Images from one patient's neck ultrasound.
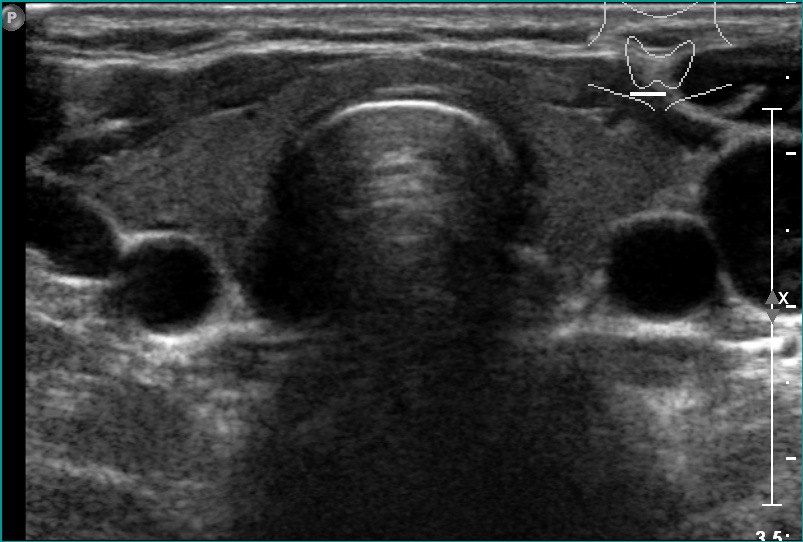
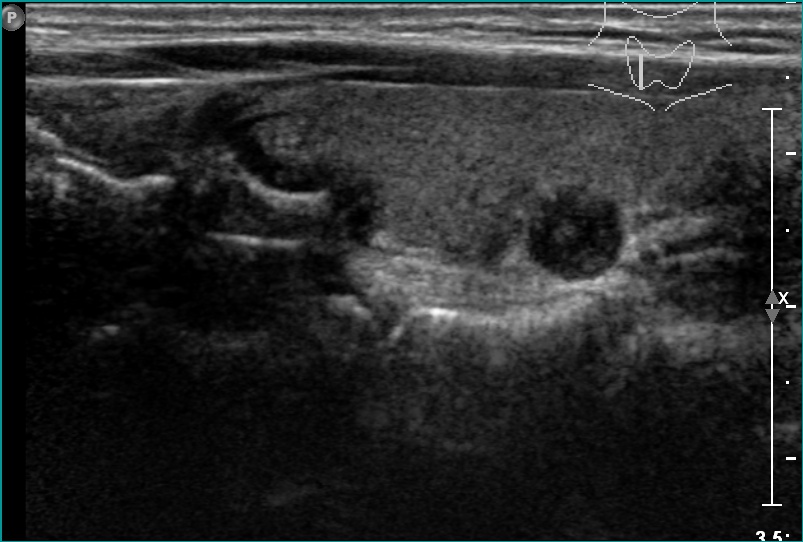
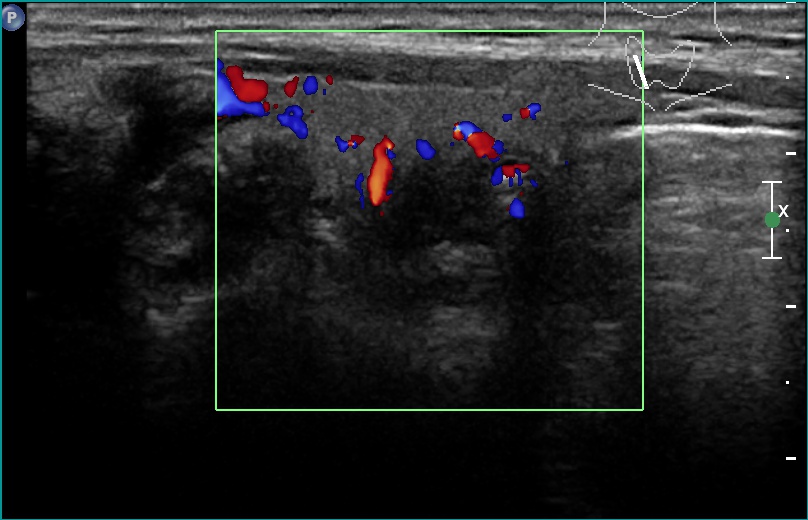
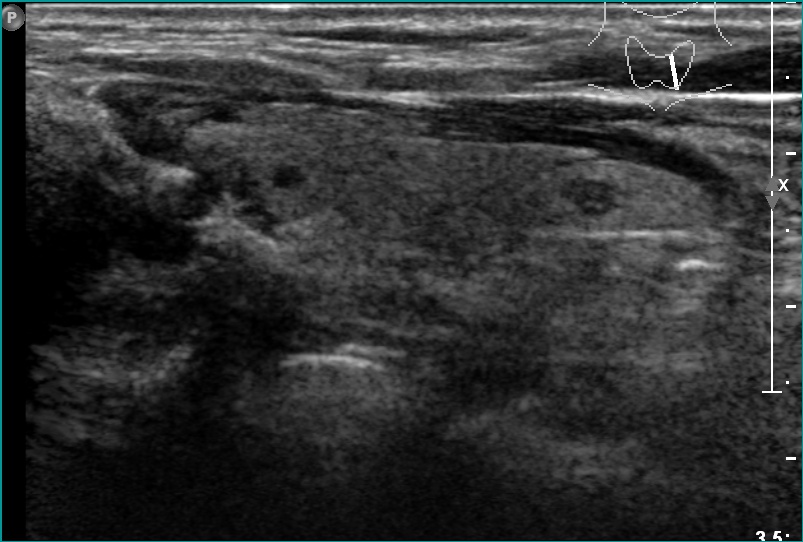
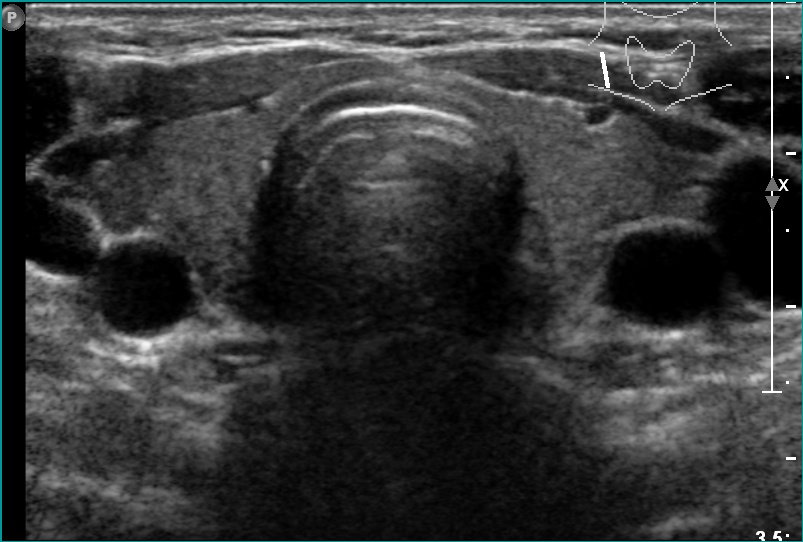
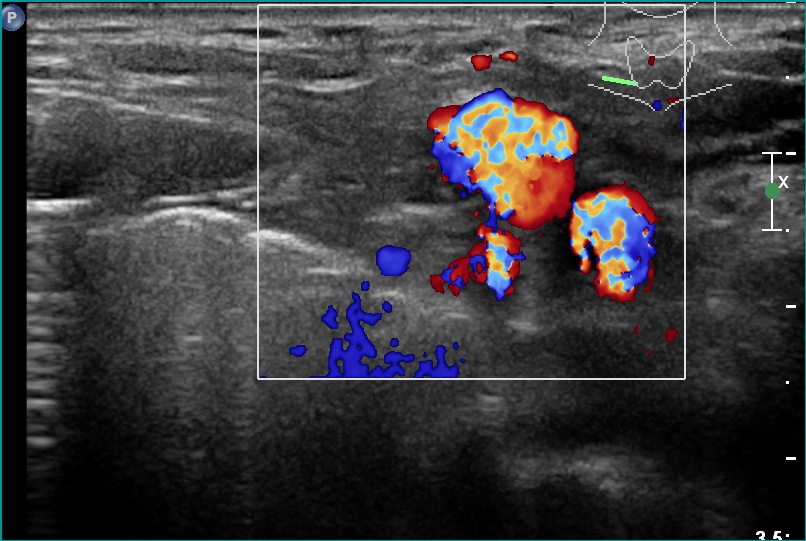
Grey-scale: images 1, 2, 4 and 5. Colour flow Doppler: images 3 and 6. Transverse: image 1. Longitudinal: images 3 and 4. No calipers are shown.
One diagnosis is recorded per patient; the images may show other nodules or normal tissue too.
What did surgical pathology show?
Final histological diagnosis after thyroidectomy: malignant.